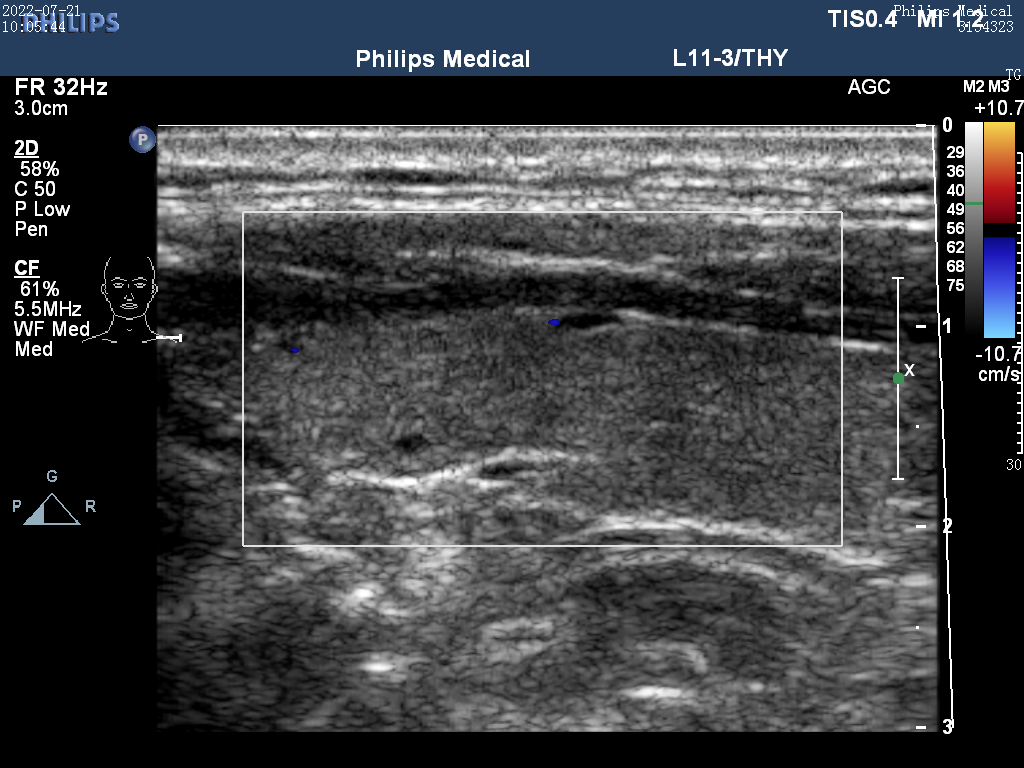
Neck ultrasound for thyroid disease.
Image 1: Colour Doppler.
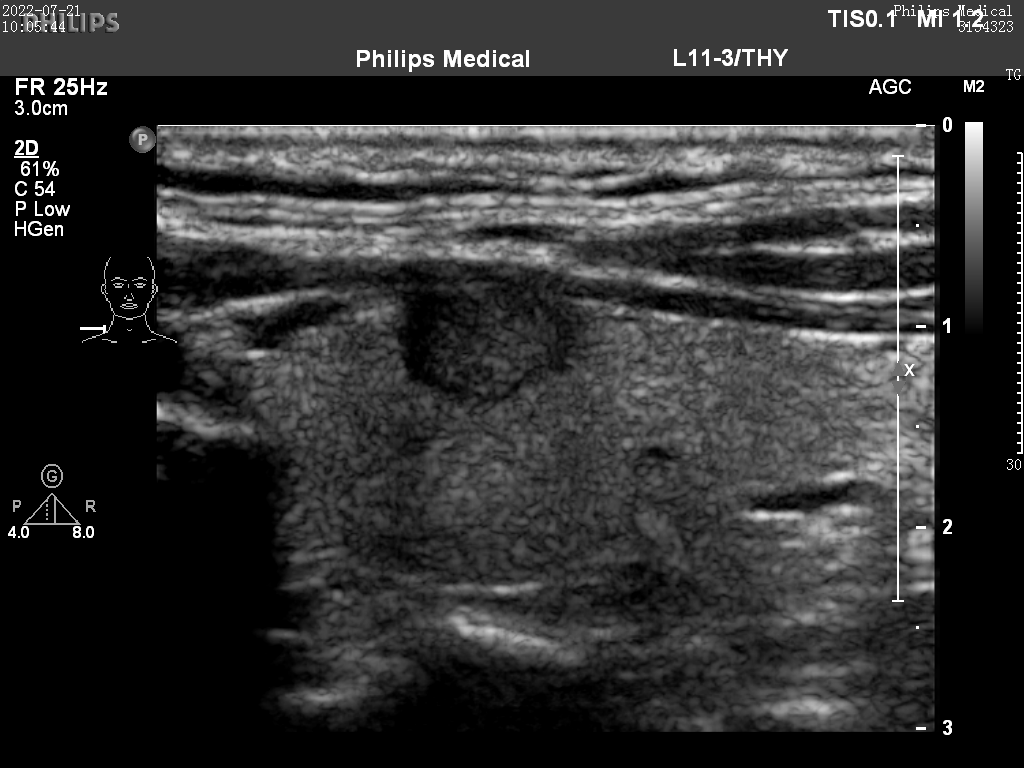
Image 2: Grey-scale.
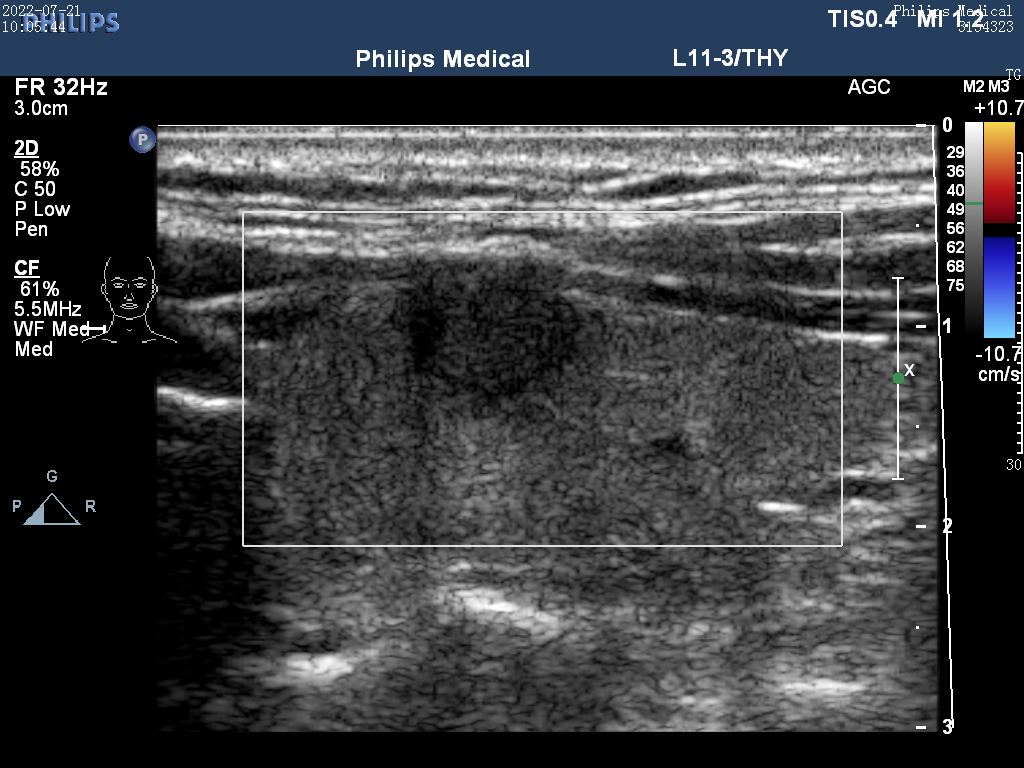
Image 3: Colour Doppler.
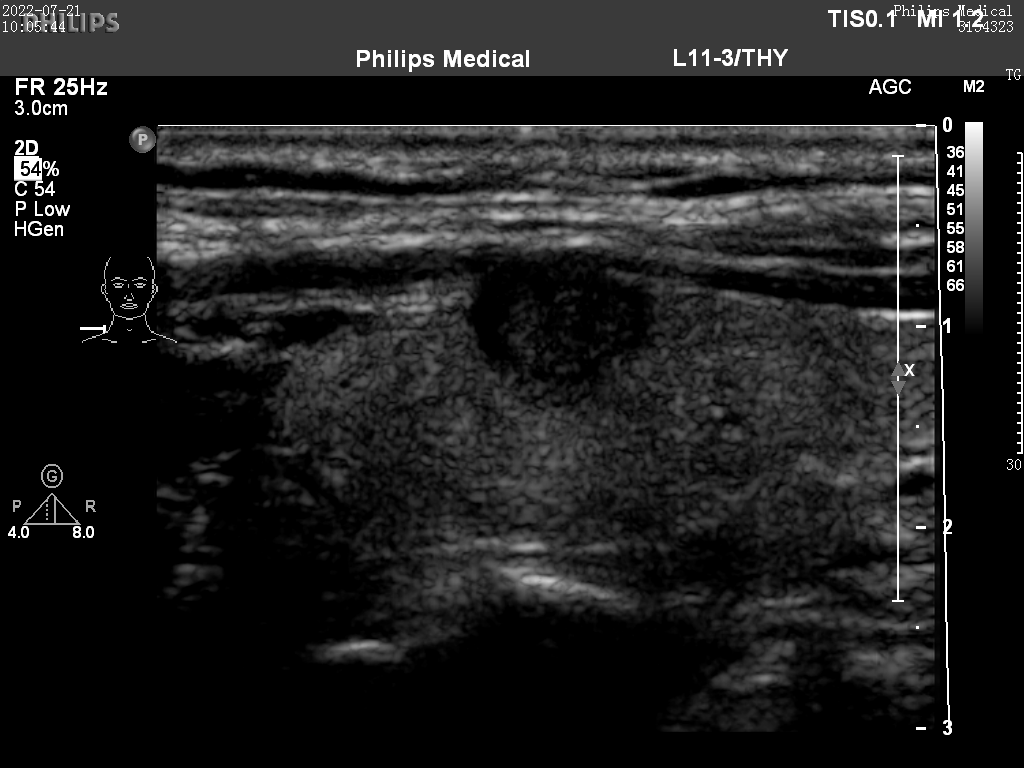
Image 4: Grey-scale.
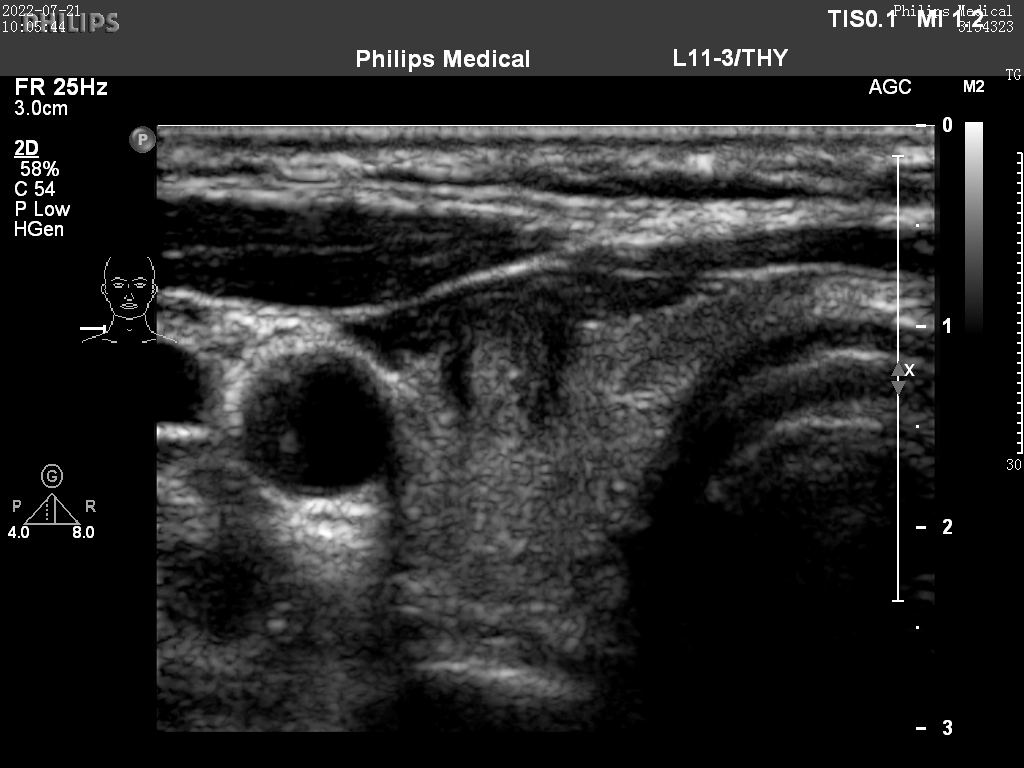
Image 5: Grey-scale, transverse.
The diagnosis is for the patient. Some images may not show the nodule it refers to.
Final histological diagnosis after thyroidectomy: malignant.